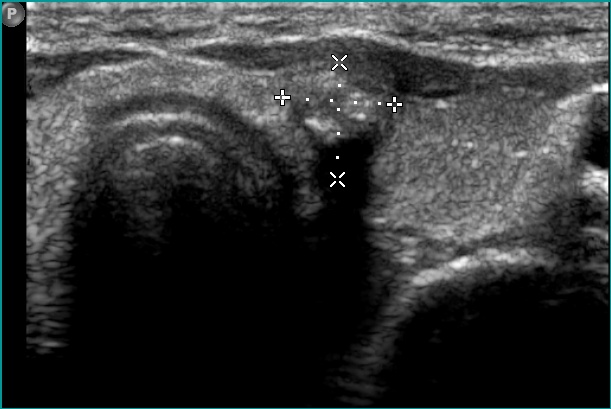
Ultrasound of the thyroid and neck.
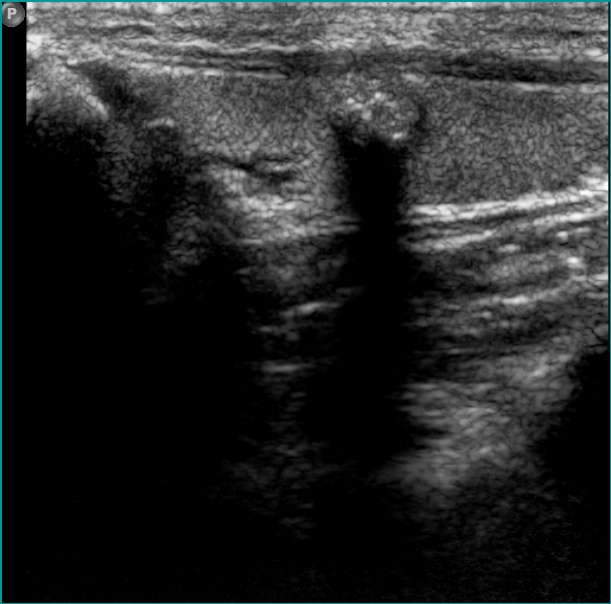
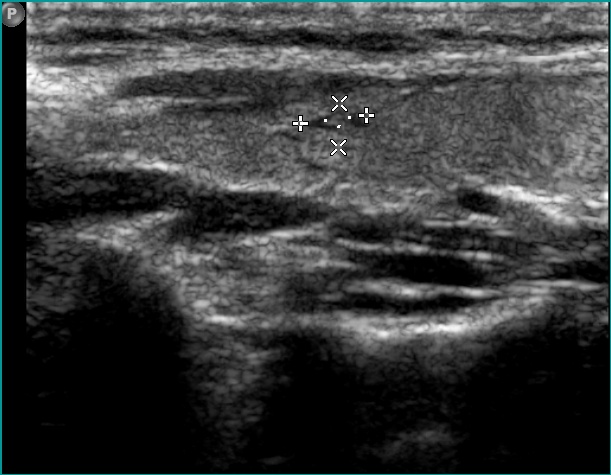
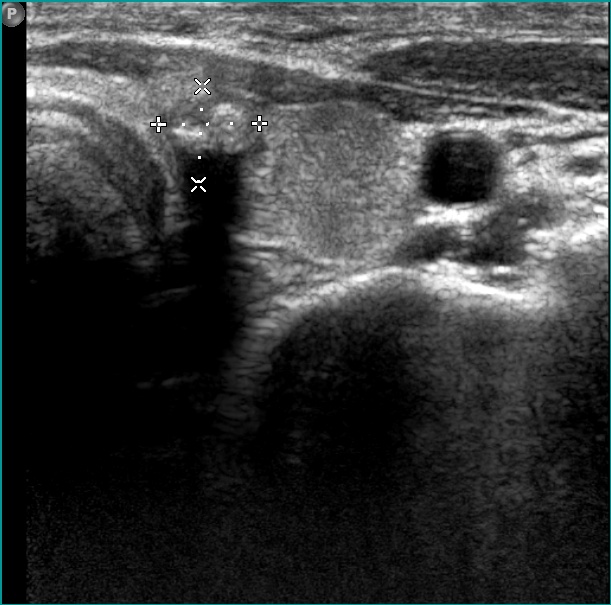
Grey-scale: all images. Transverse: images 1 and 4. Longitudinal: image 3. Calipers are placed on images 1, 3 and 4.
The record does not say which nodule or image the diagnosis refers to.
The thyroid tissue removed at surgery was malignant on histology.